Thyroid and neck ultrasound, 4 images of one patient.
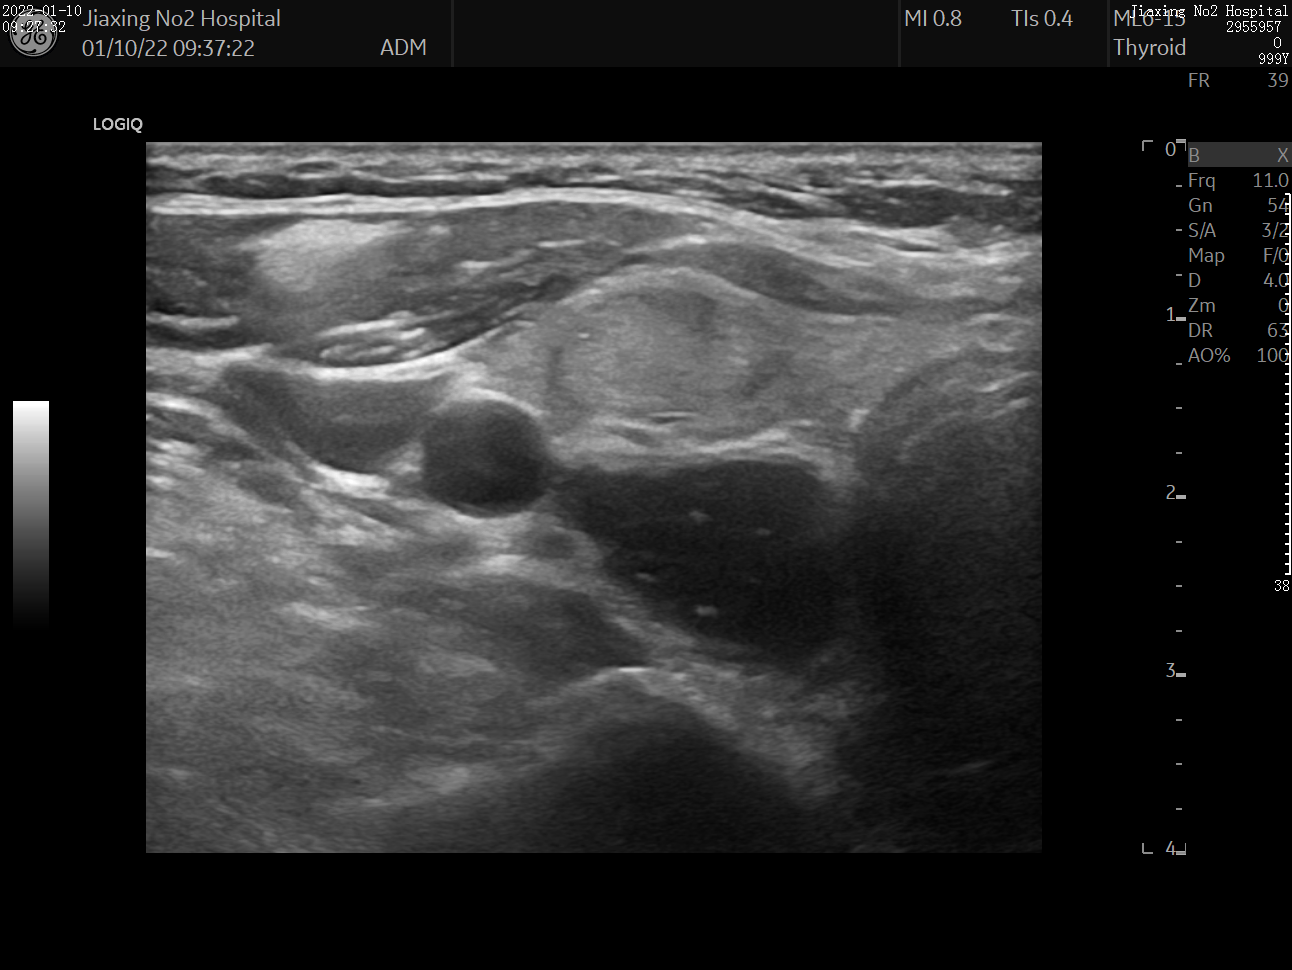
Image 1: Grey-scale, transverse.
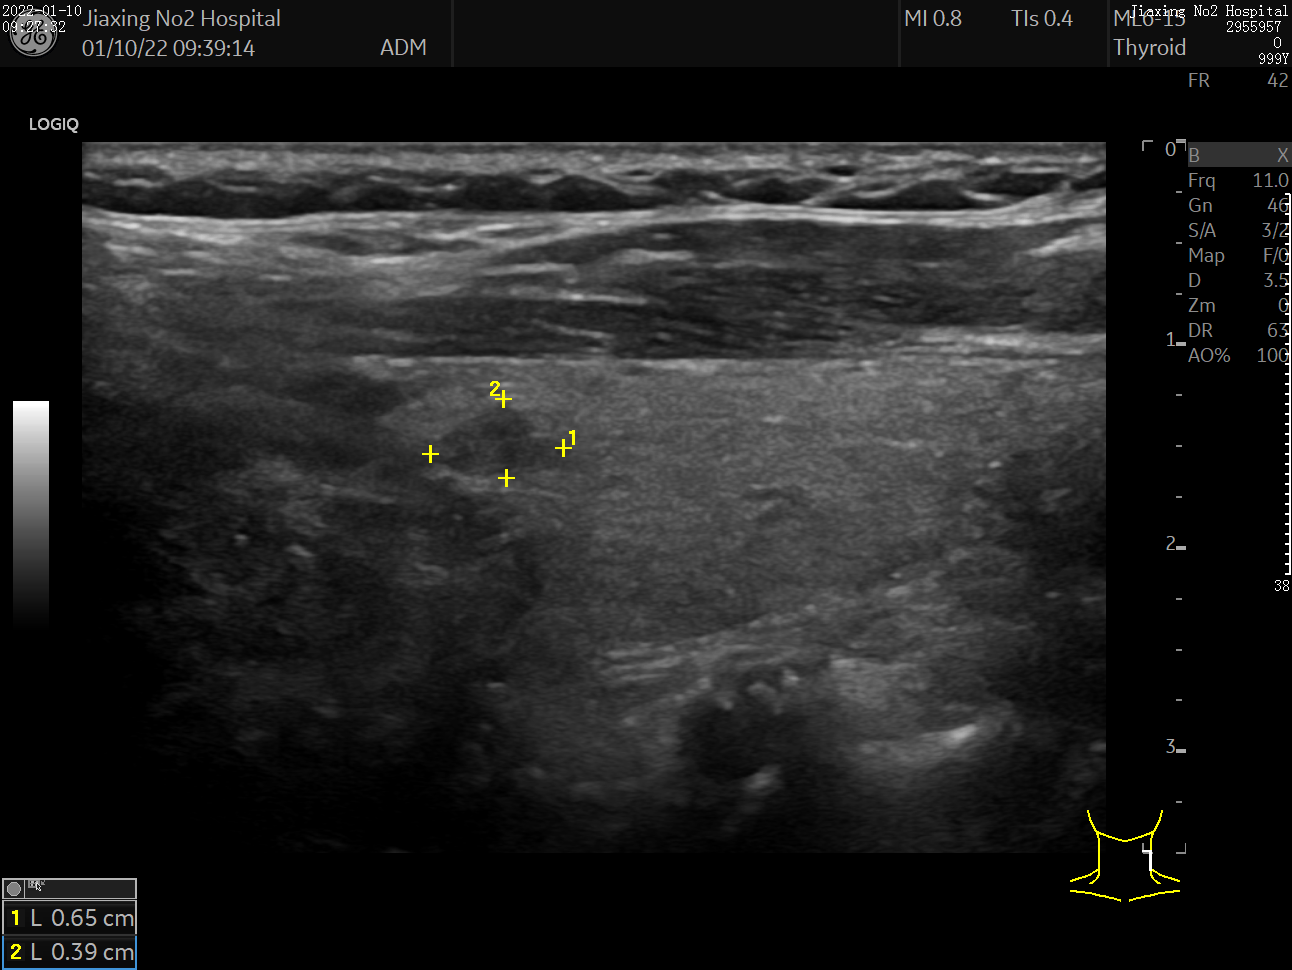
Image 2: Grey-scale, longitudinal, calipers placed.
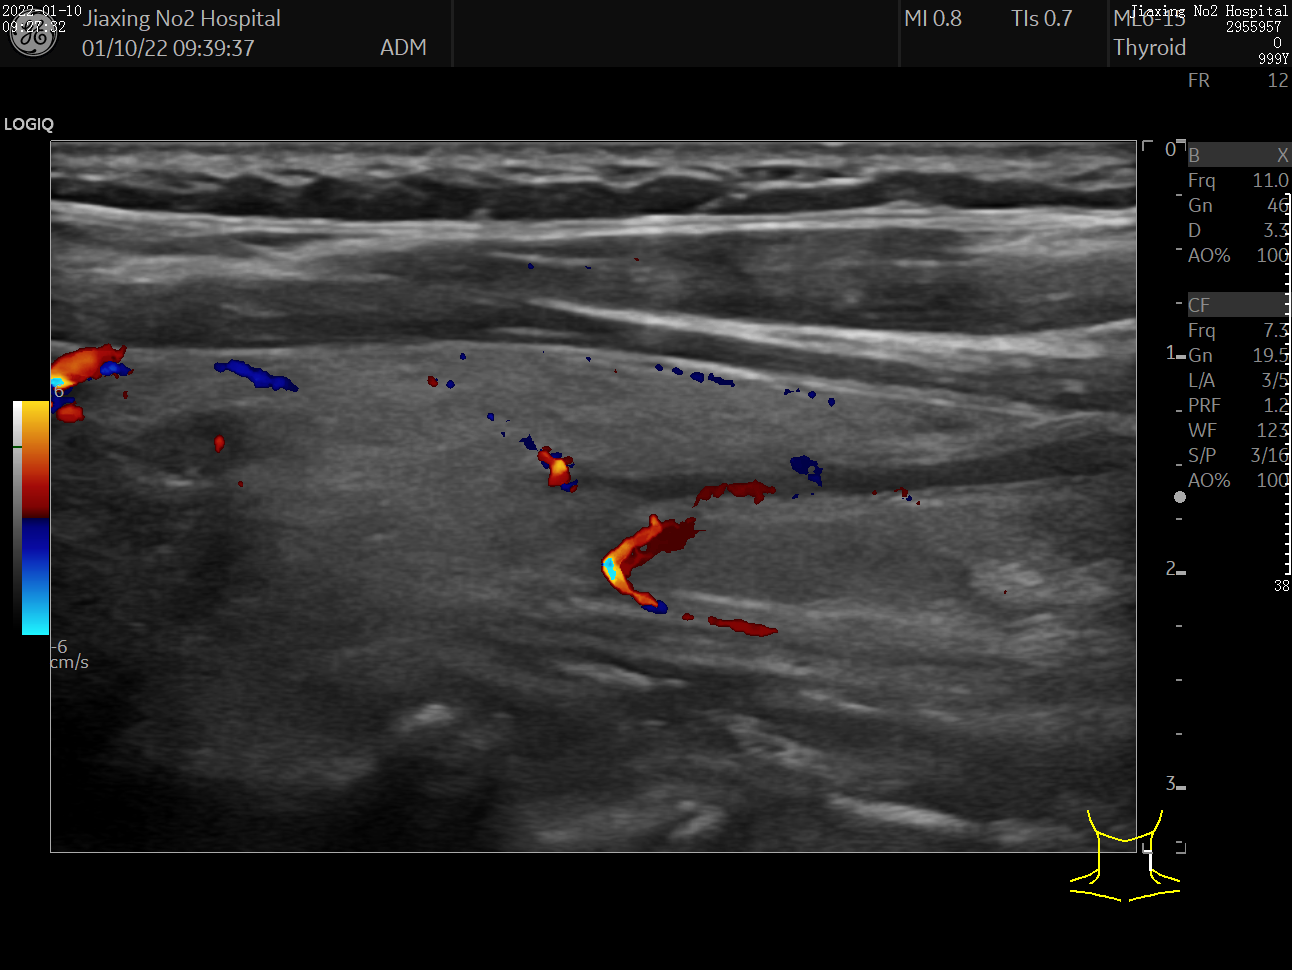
Image 3: Colour Doppler, longitudinal.
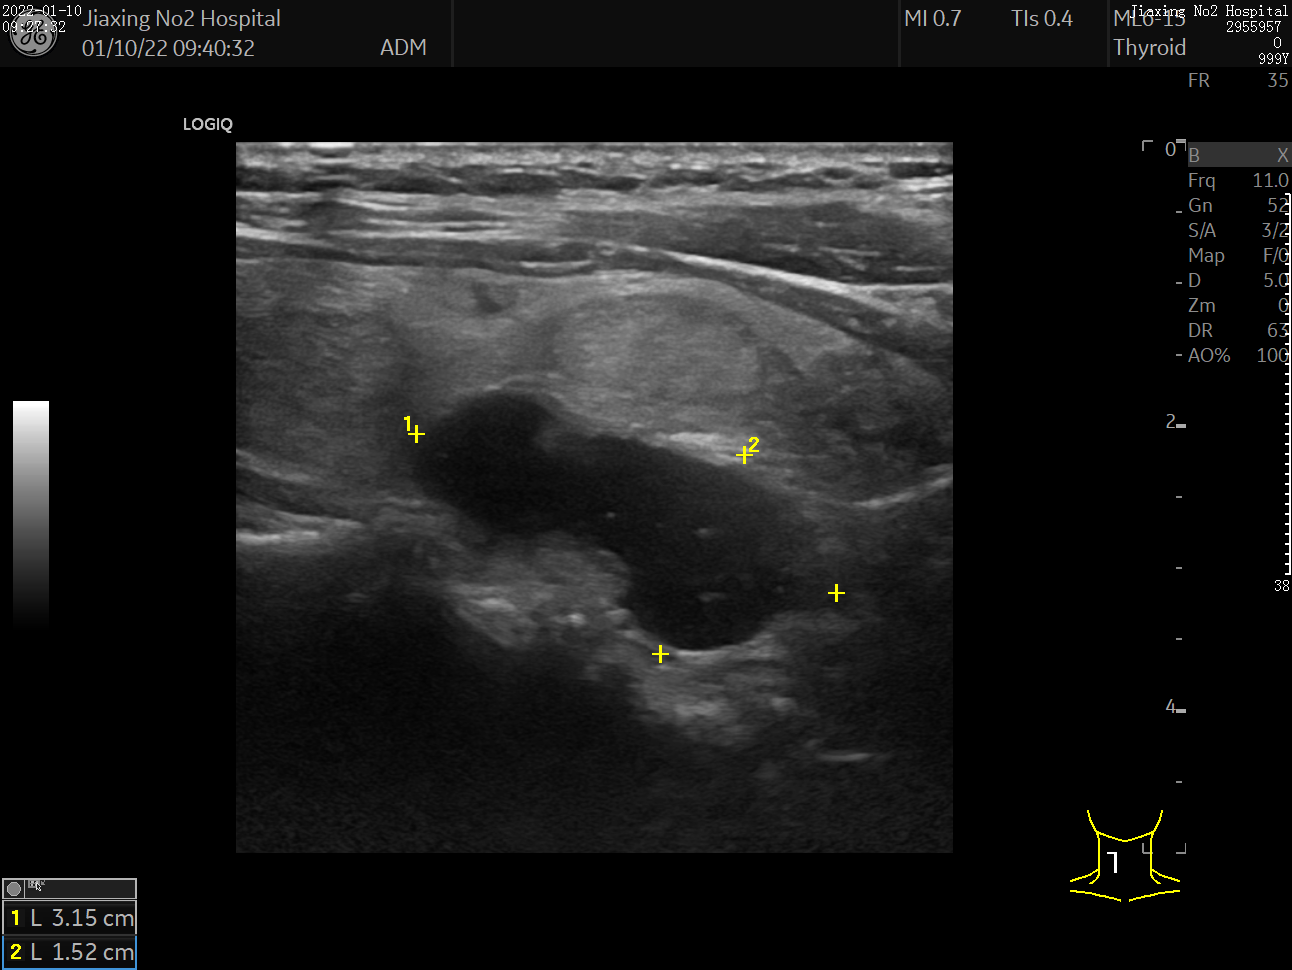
Image 4: Grey-scale, calipers placed.
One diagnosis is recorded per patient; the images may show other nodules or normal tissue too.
Pathology outcome: benign.